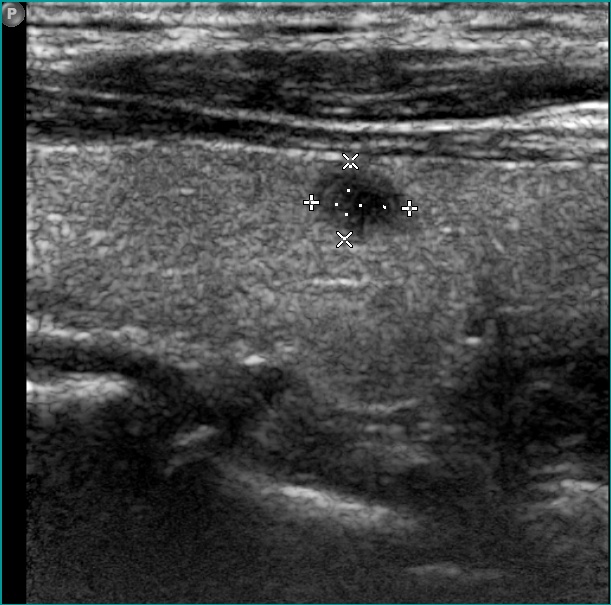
Ultrasound of the thyroid gland.
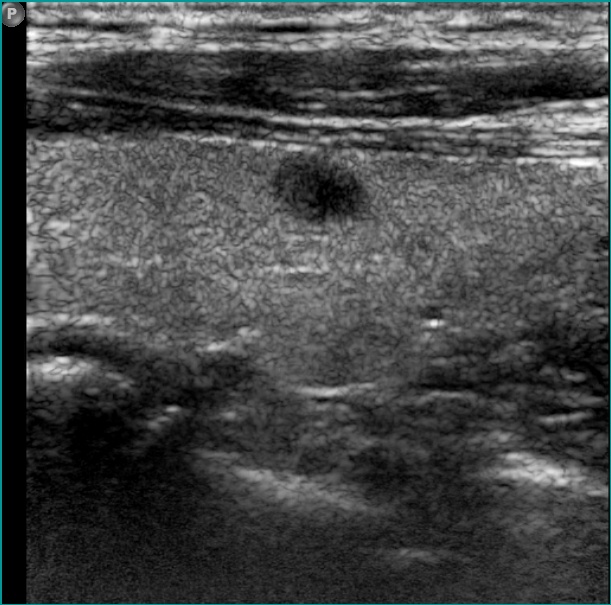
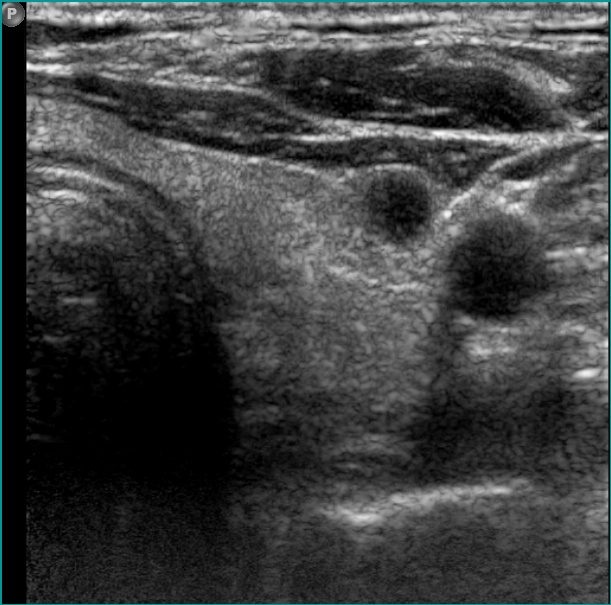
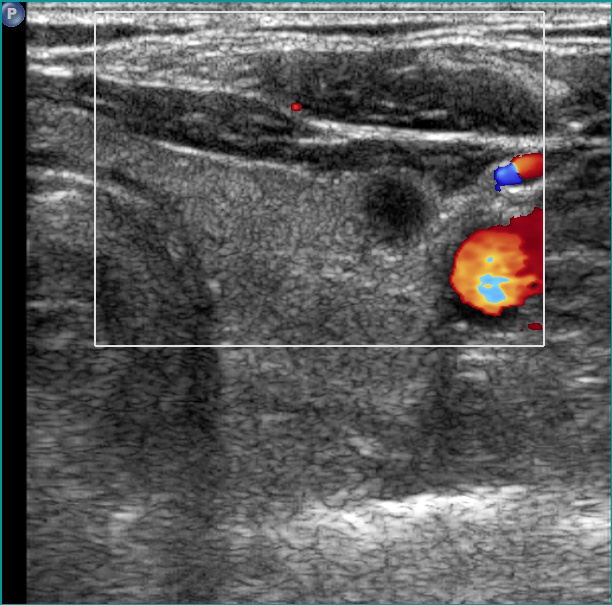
Grey-scale: images 1, 2 and 3. Colour flow Doppler: image 4. Transverse: images 3 and 4. Longitudinal: images 1 and 2. Calipers on image 1.
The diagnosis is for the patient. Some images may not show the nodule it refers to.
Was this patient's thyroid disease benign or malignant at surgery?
Final histological diagnosis after thyroidectomy: benign.